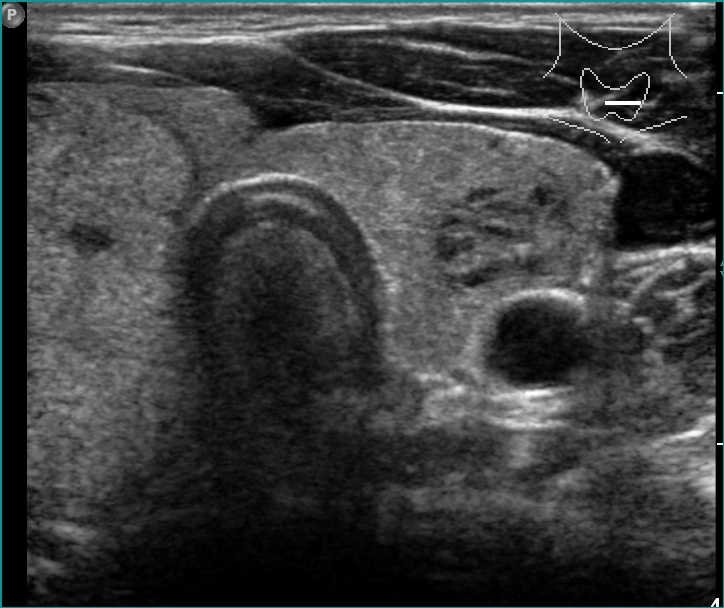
Thyroid and neck sonography.
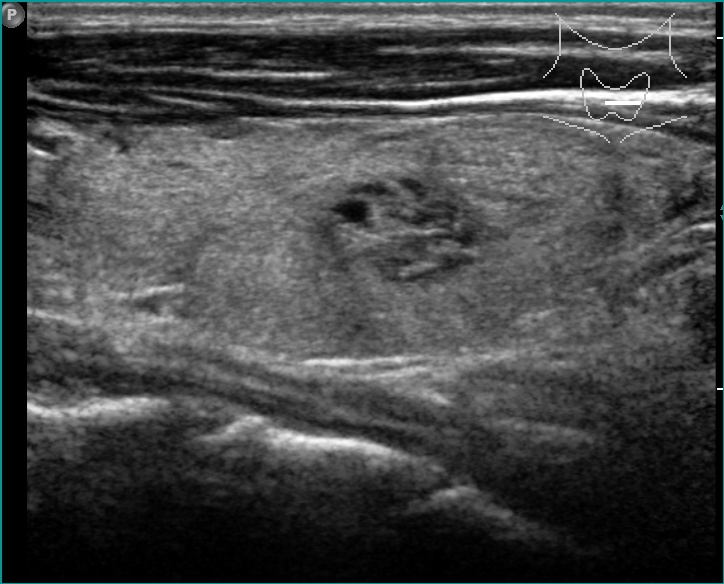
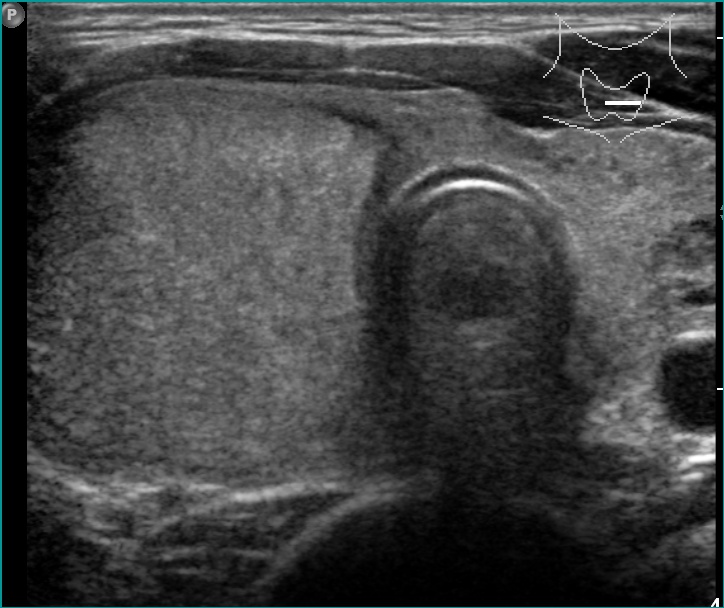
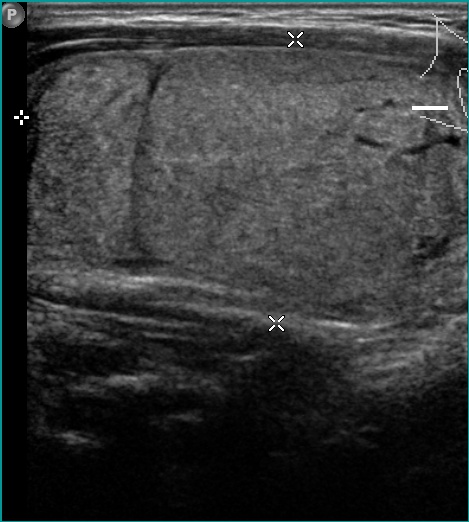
Grey-scale: all images. Transverse: images 1 and 3. Calipers are placed on image 4.
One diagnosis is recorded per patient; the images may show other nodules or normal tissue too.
Pathology outcome: benign.